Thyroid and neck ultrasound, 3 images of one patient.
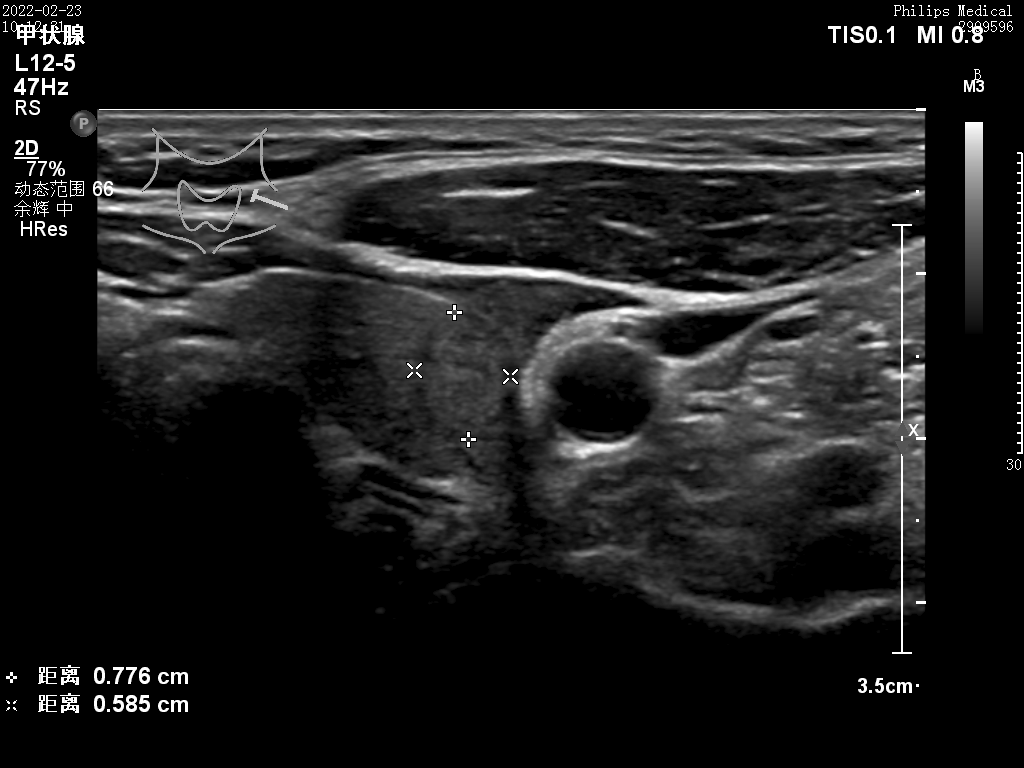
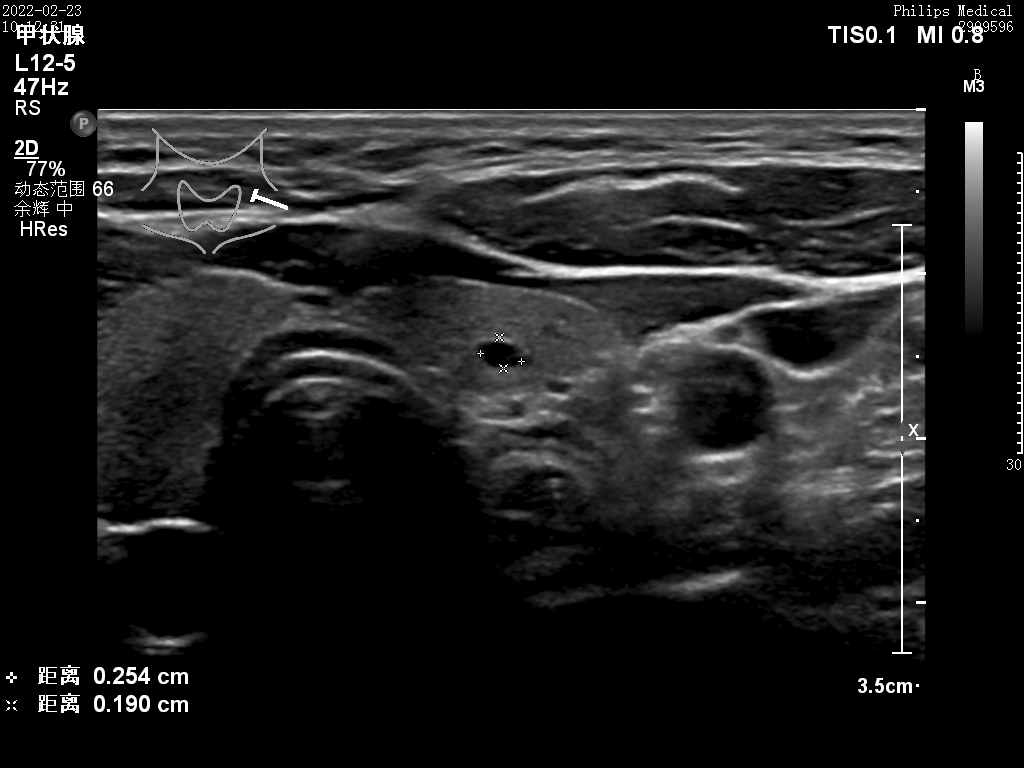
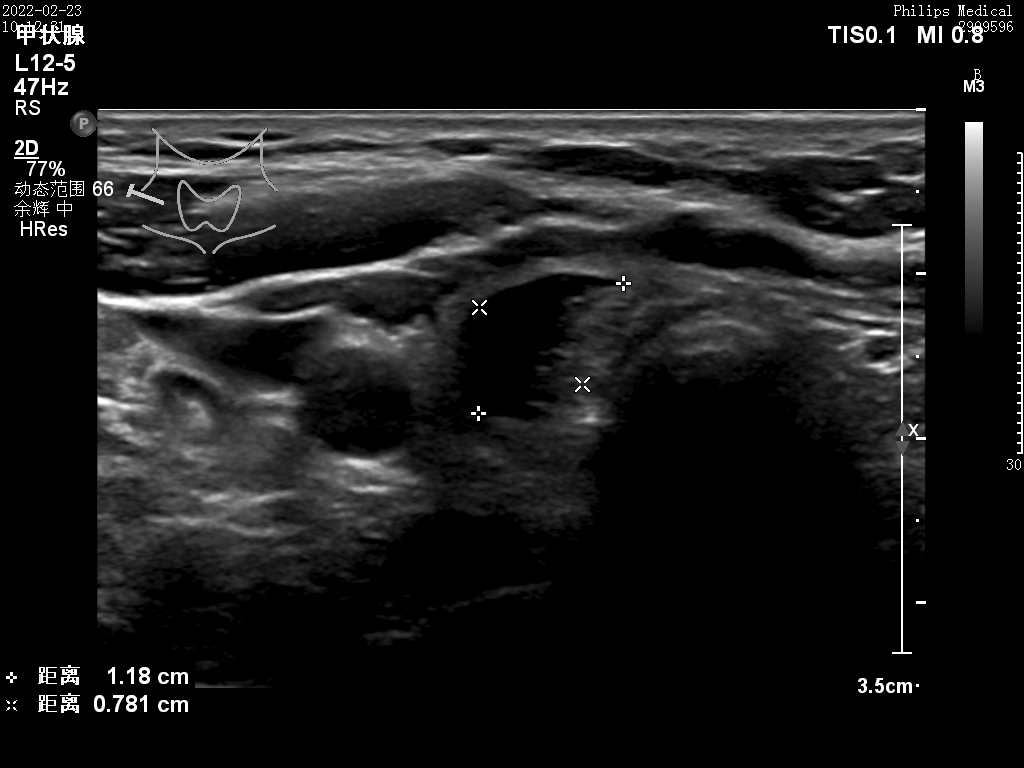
B-mode: all images. Transverse: all images. Calipers are placed on all images.
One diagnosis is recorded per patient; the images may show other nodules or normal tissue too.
The patient had thyroid surgery, and histology showed a malignant tumour.